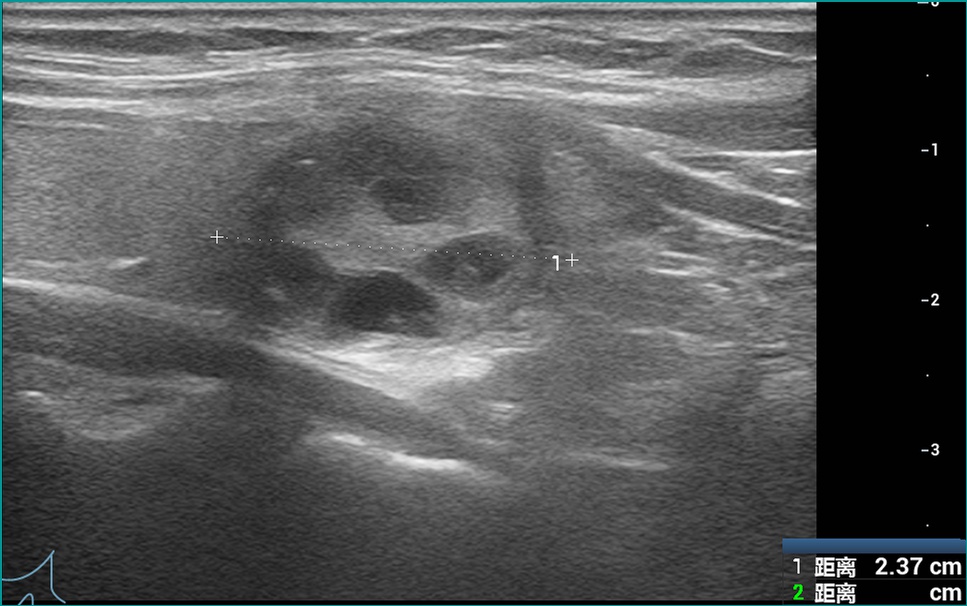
Ultrasound of the thyroid and neck.
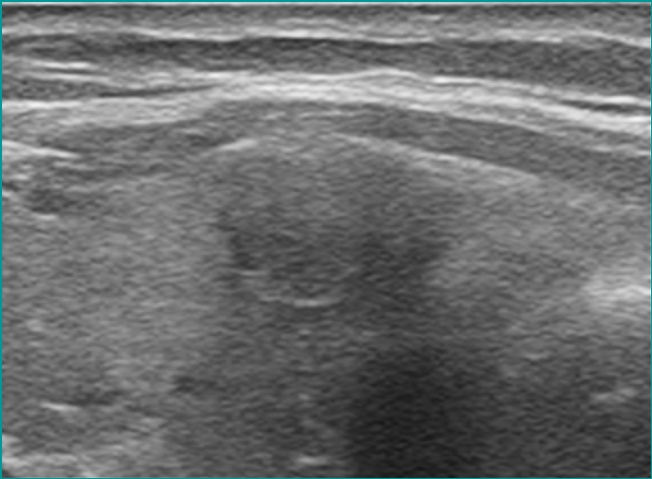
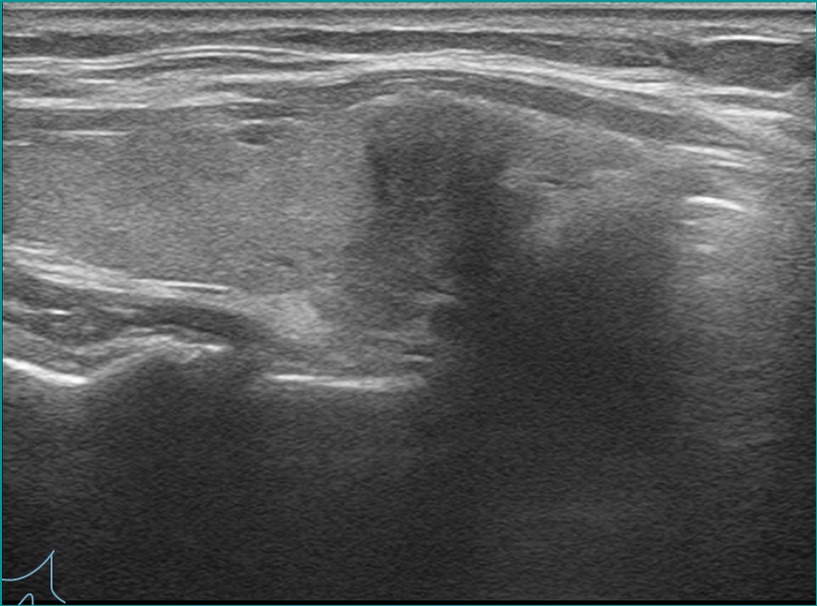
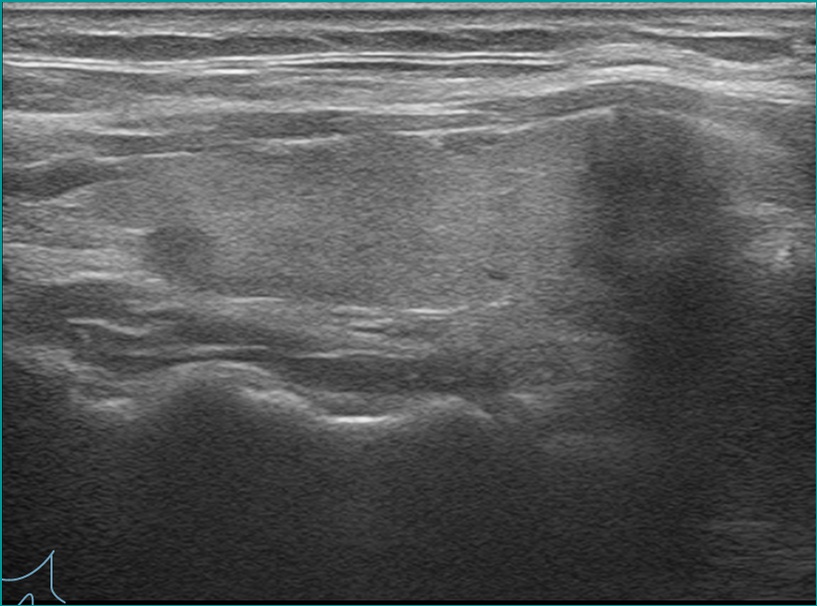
Grey-scale: all images. Longitudinal: images 3 and 4. Calipers on image 1.
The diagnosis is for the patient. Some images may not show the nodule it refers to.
Pathology after thyroid surgery: malignant.